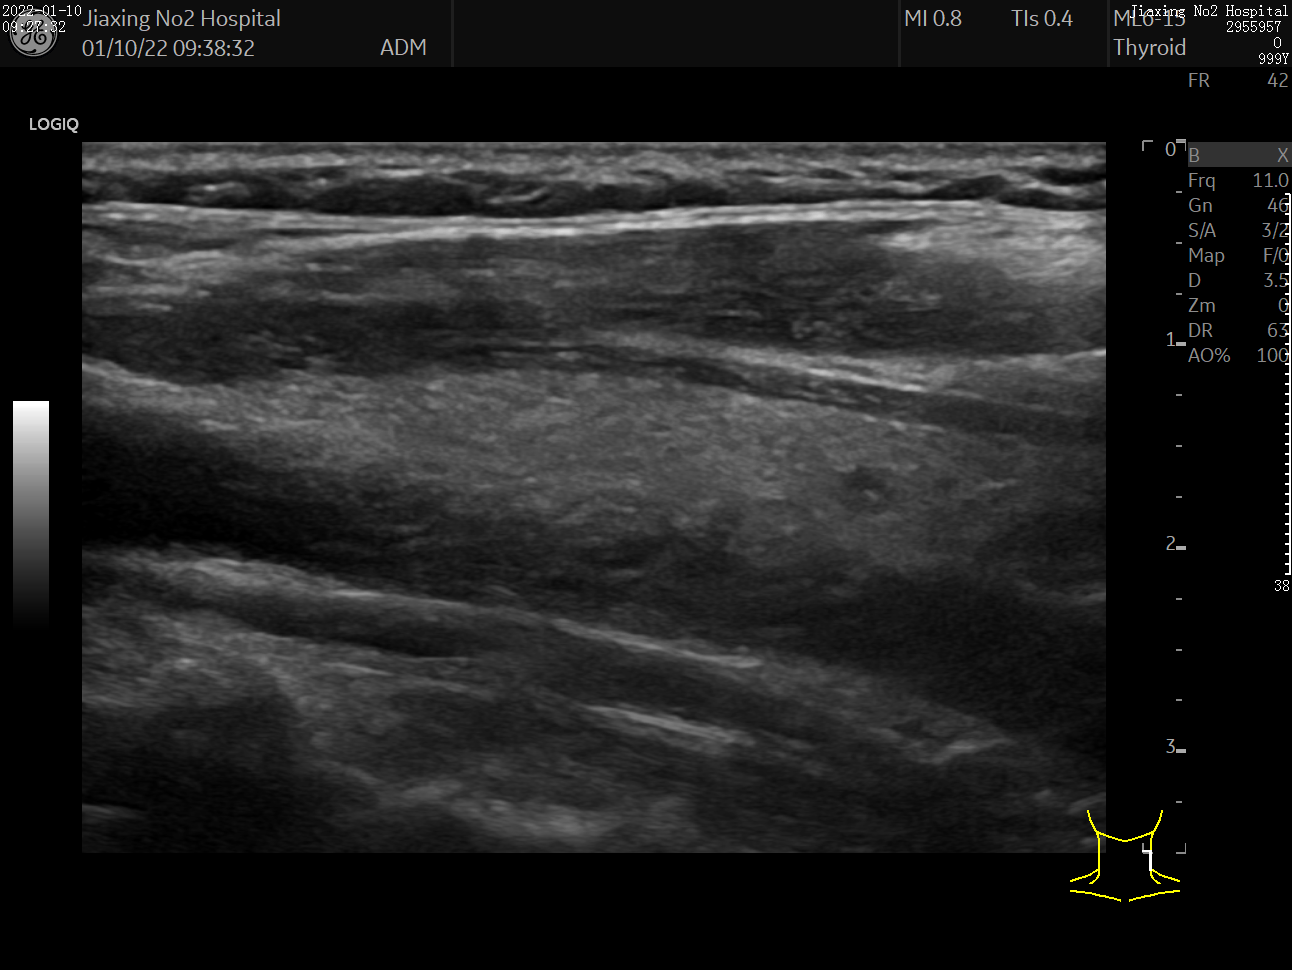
Thyroid sonography.
Image 1: B-mode, longitudinal.
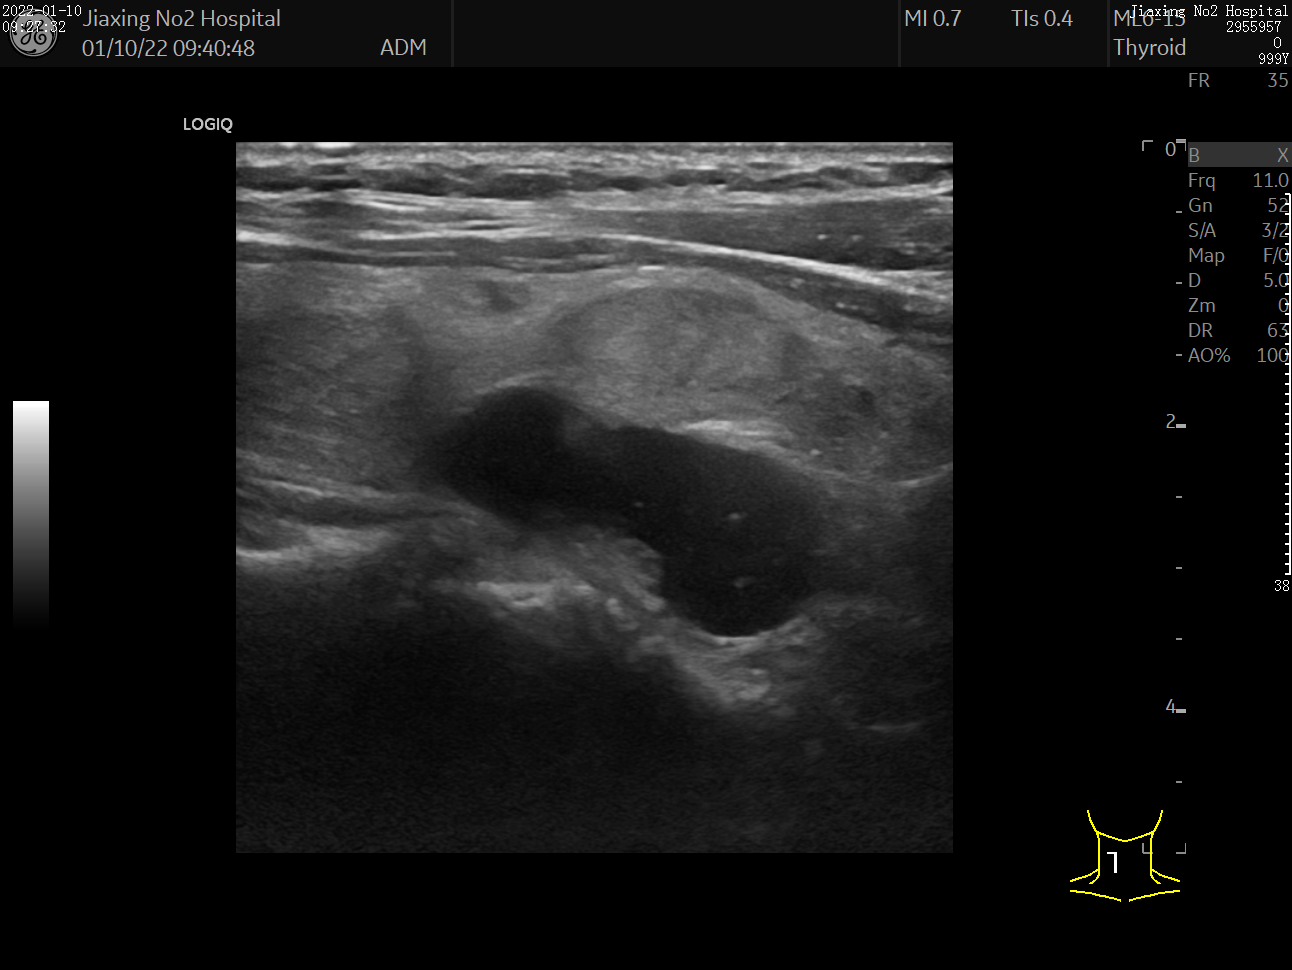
Image 2: B-mode.
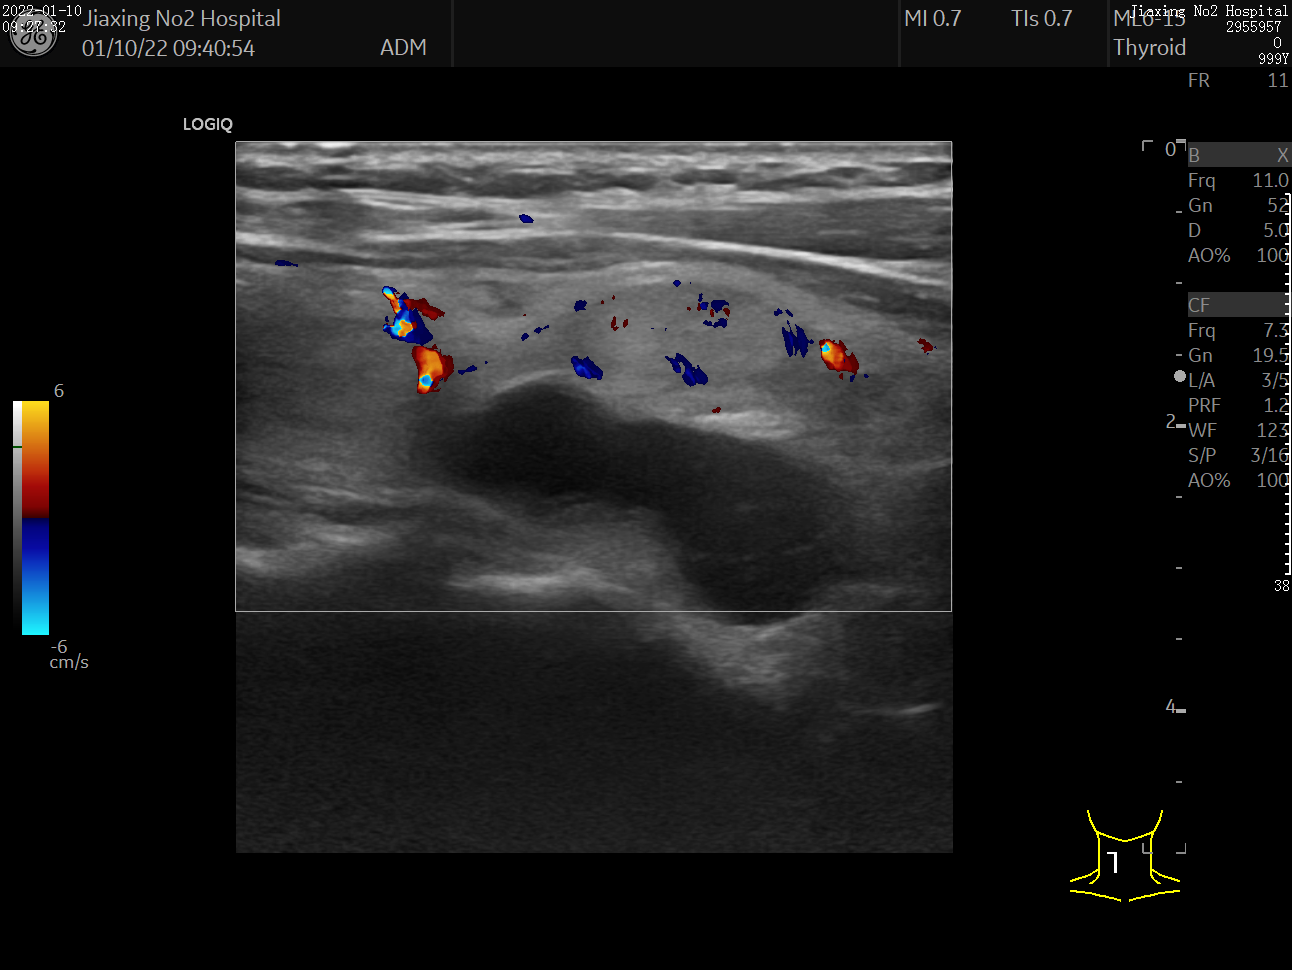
Image 3: Colour Doppler.
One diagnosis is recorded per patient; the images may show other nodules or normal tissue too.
Histology (surgical specimen): benign.